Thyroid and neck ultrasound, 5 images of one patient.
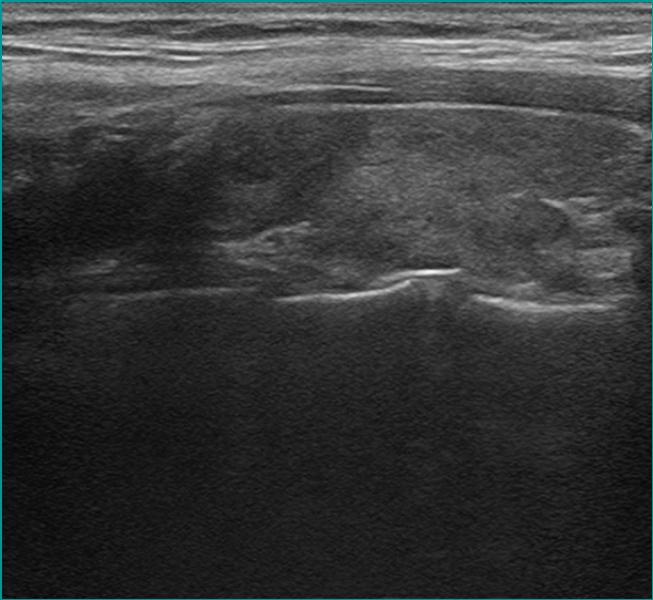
Image 1: Grey-scale.
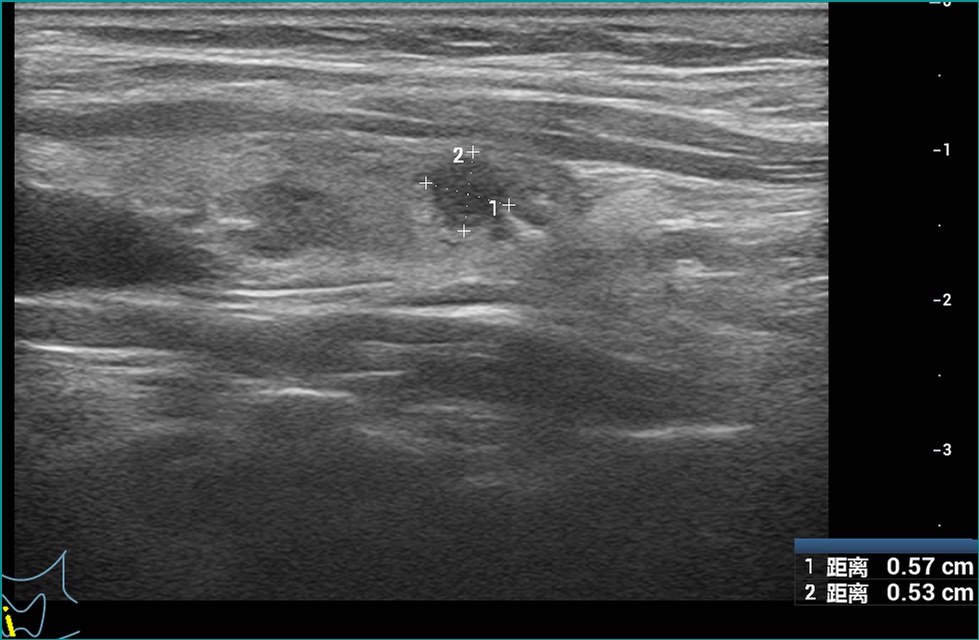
Image 2: Grey-scale, longitudinal, with calipers.
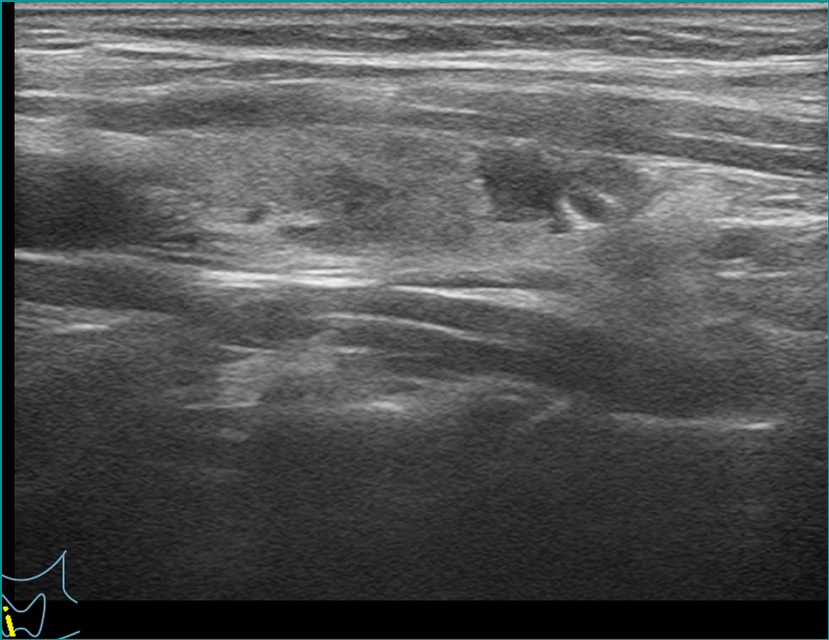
Image 3: Grey-scale, longitudinal.
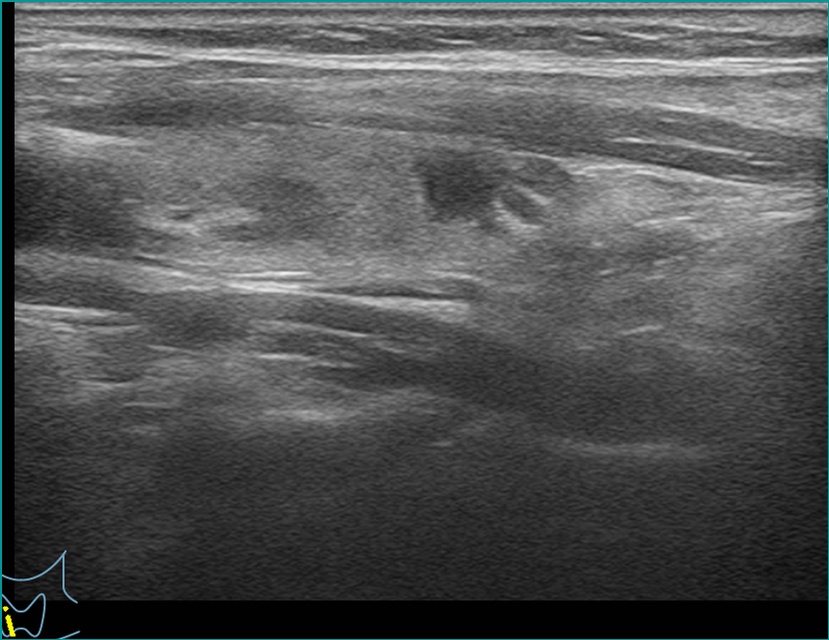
Image 4: Grey-scale, longitudinal.
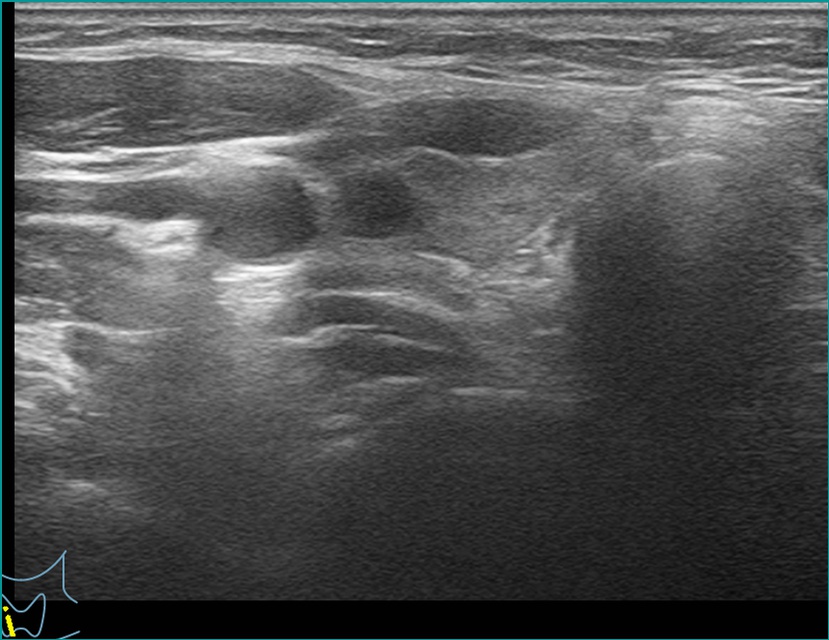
Image 5: Grey-scale.
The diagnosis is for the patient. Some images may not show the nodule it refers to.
Final histological diagnosis after thyroidectomy: malignant.